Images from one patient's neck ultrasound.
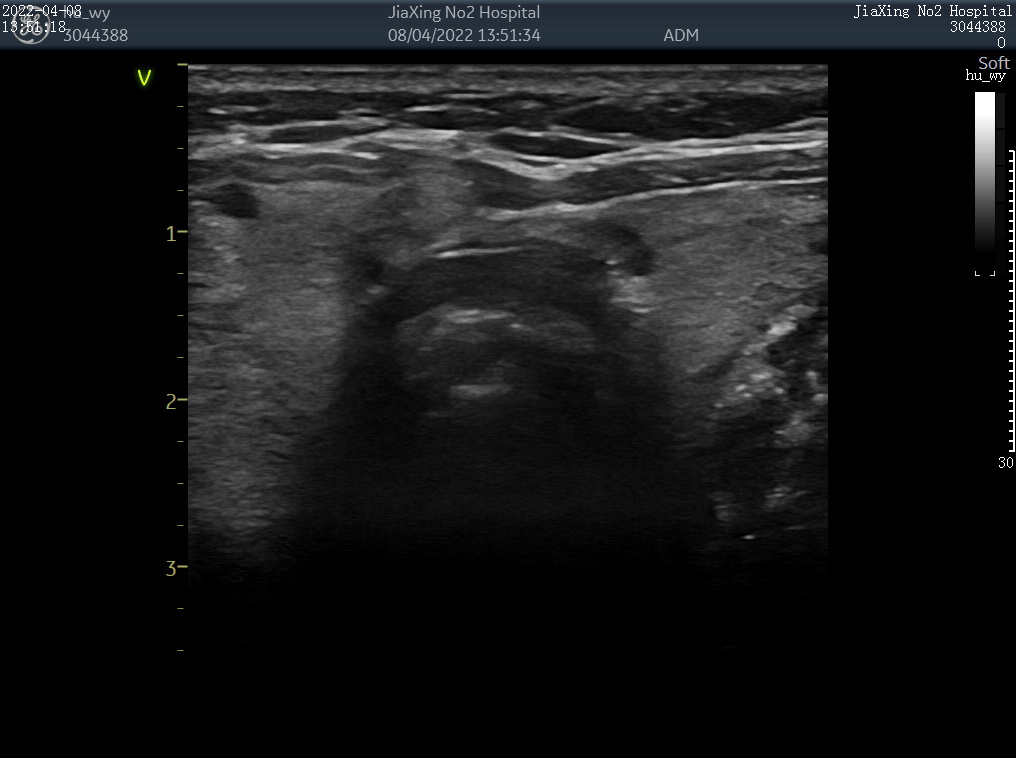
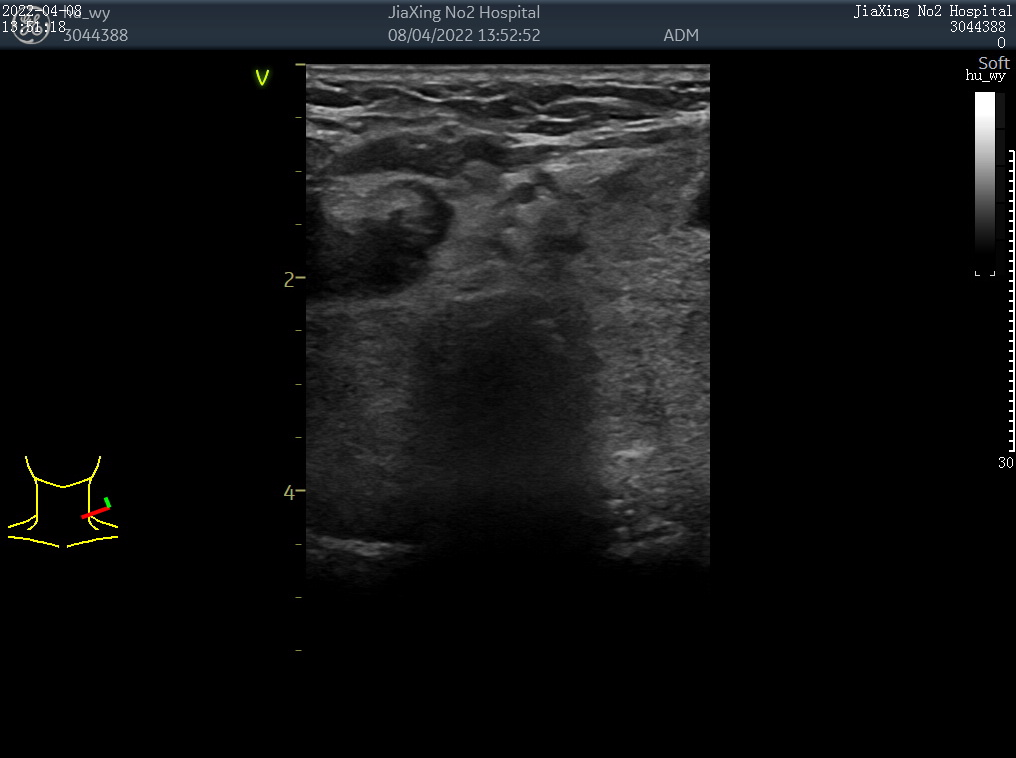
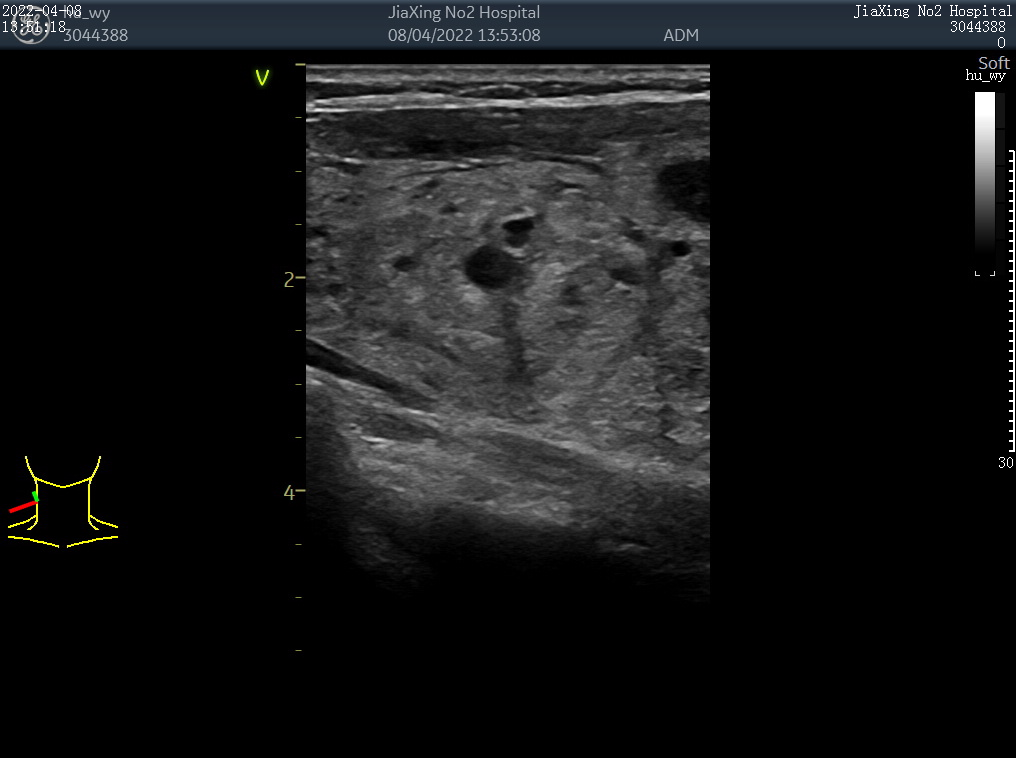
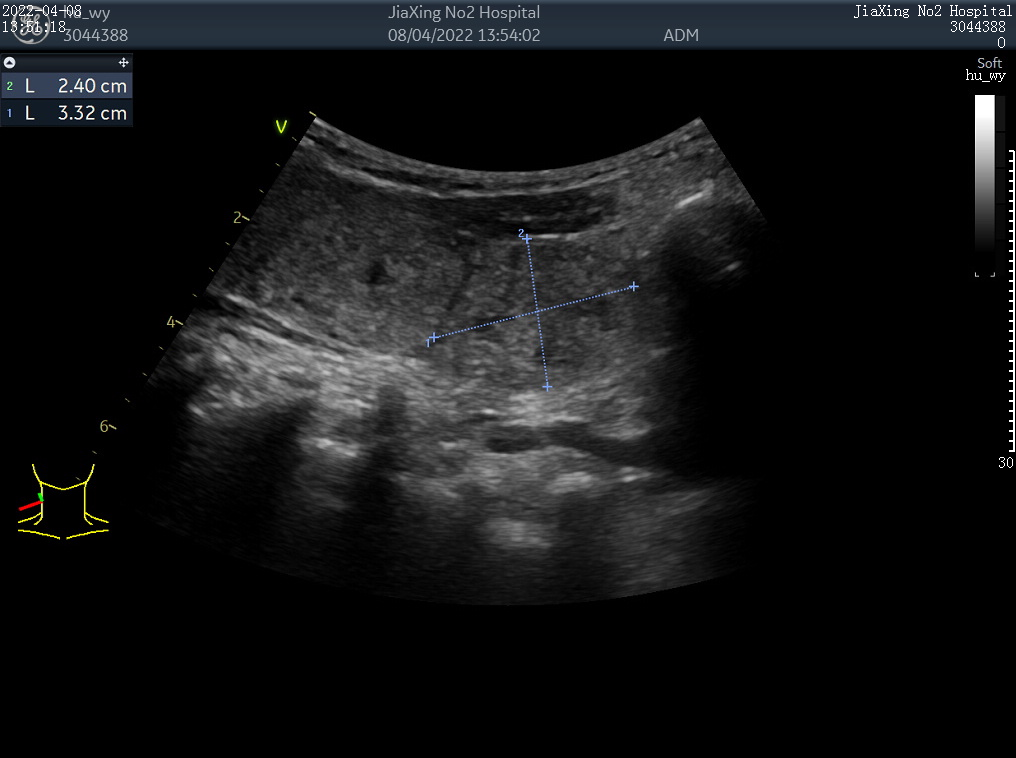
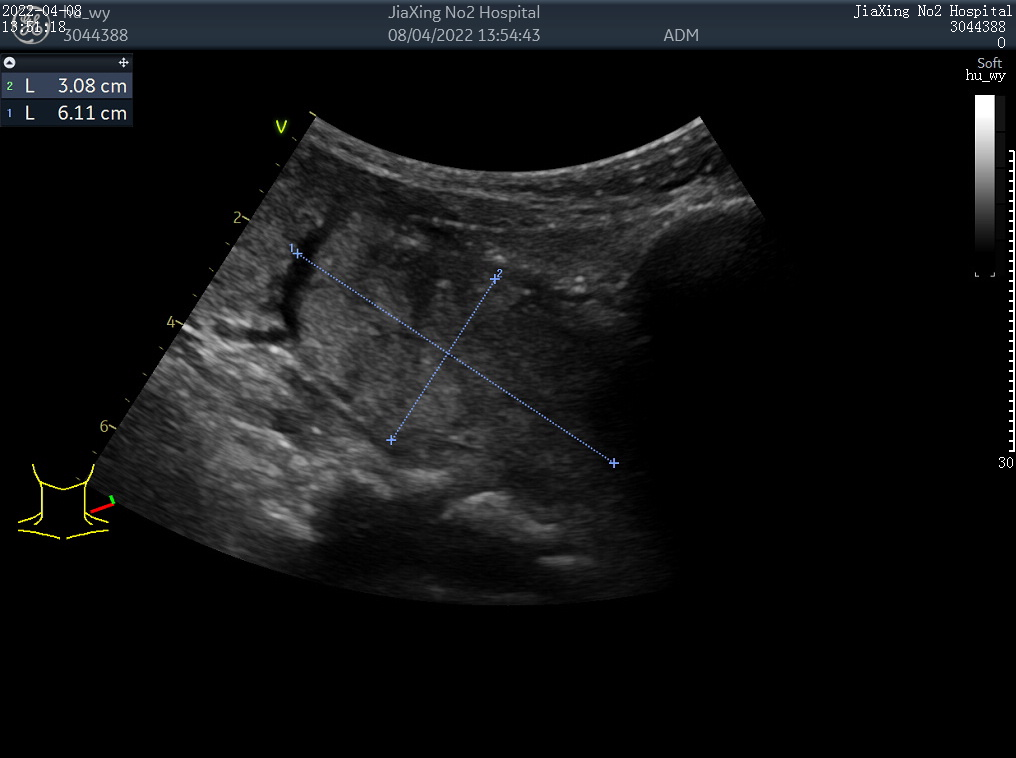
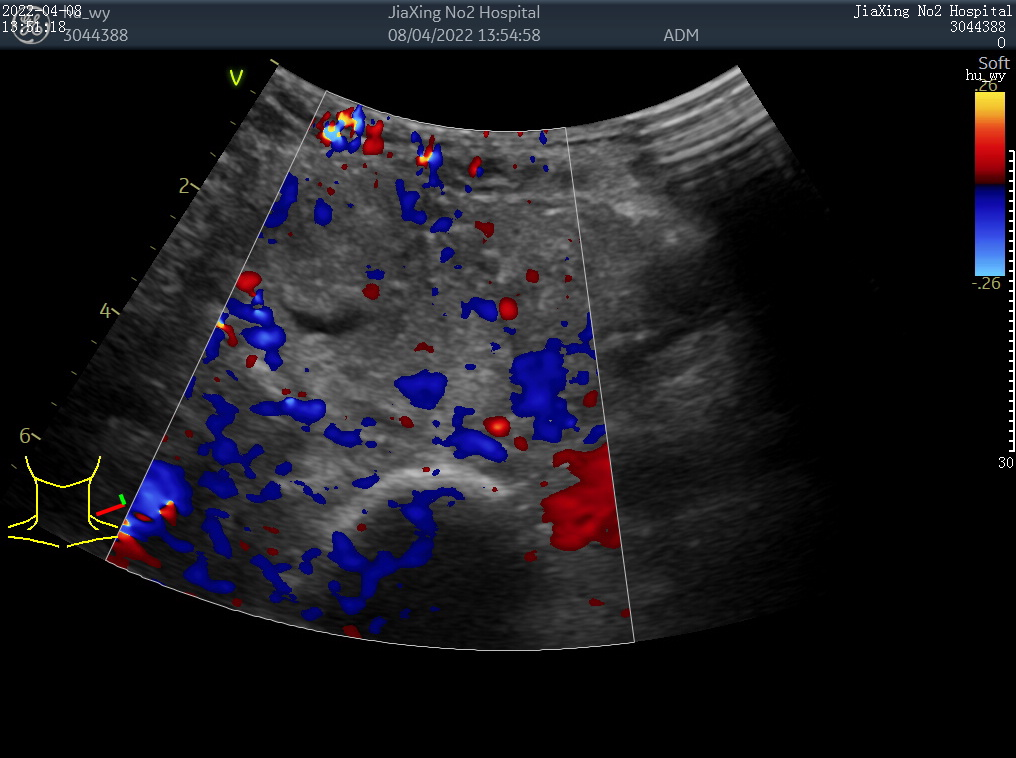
Grey-scale: images 1, 2, 3, 4 and 5. Colour flow Doppler: image 6. Transverse: images 1, 2 and 3. Calipers are placed on images 4 and 5.
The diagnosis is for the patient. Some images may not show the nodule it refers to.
The thyroid tissue removed at surgery was benign on histology.